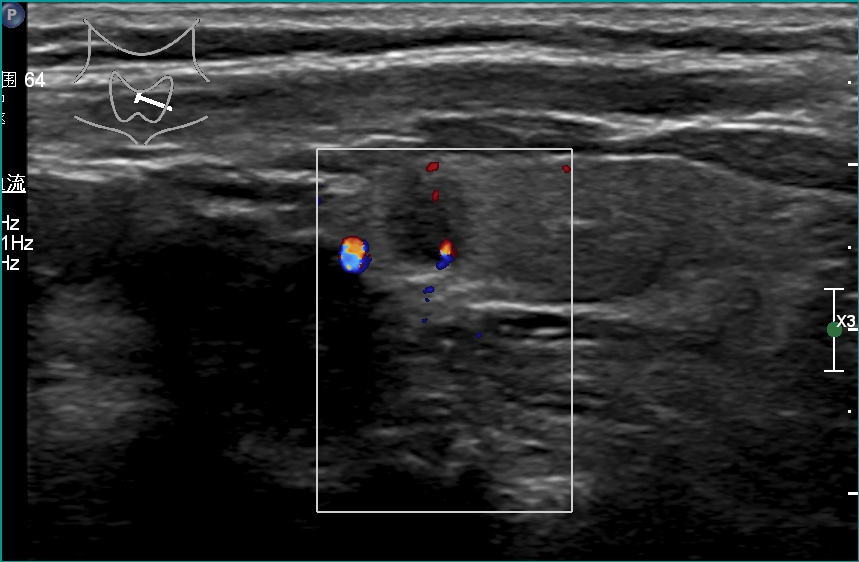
Ultrasound of the thyroid gland.
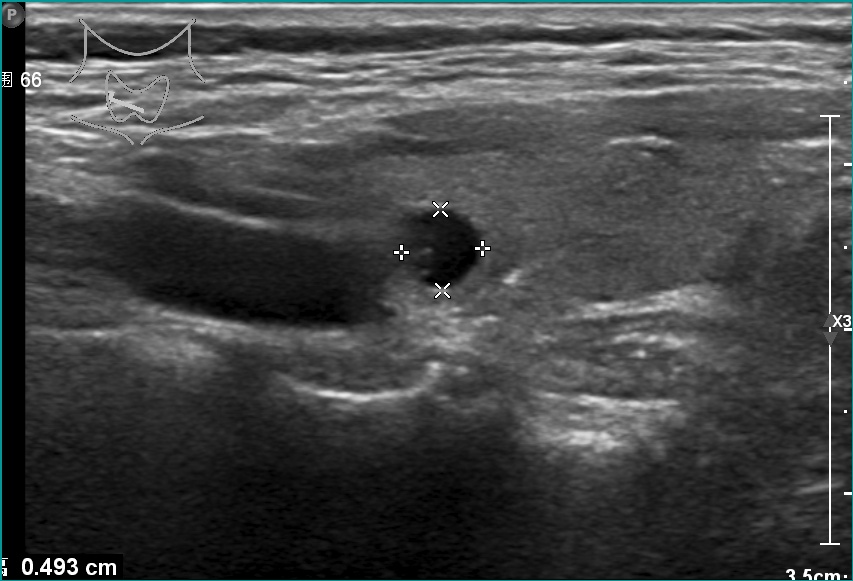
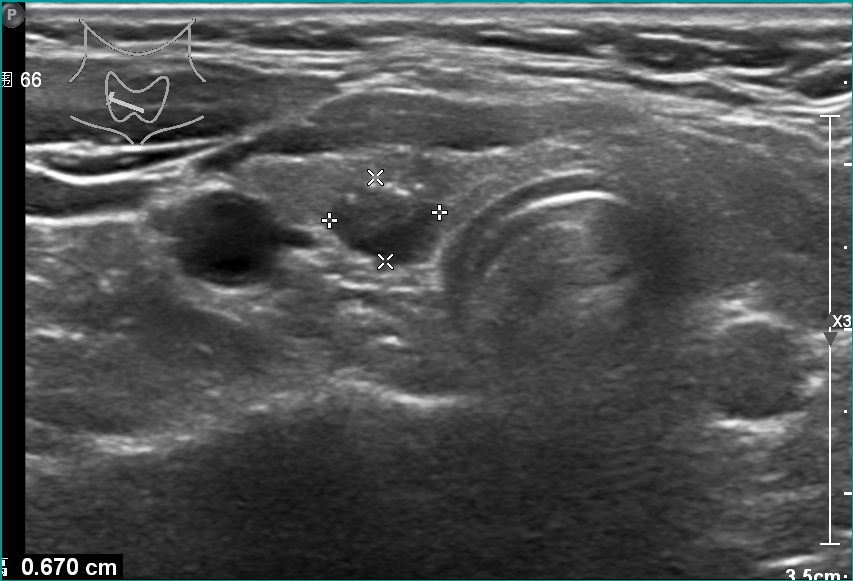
B-mode: images 2 and 3. Colour Doppler: image 1. Transverse: image 3. Longitudinal: image 2. Calipers are placed on images 2 and 3.
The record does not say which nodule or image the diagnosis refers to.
Histology (surgical specimen): malignant.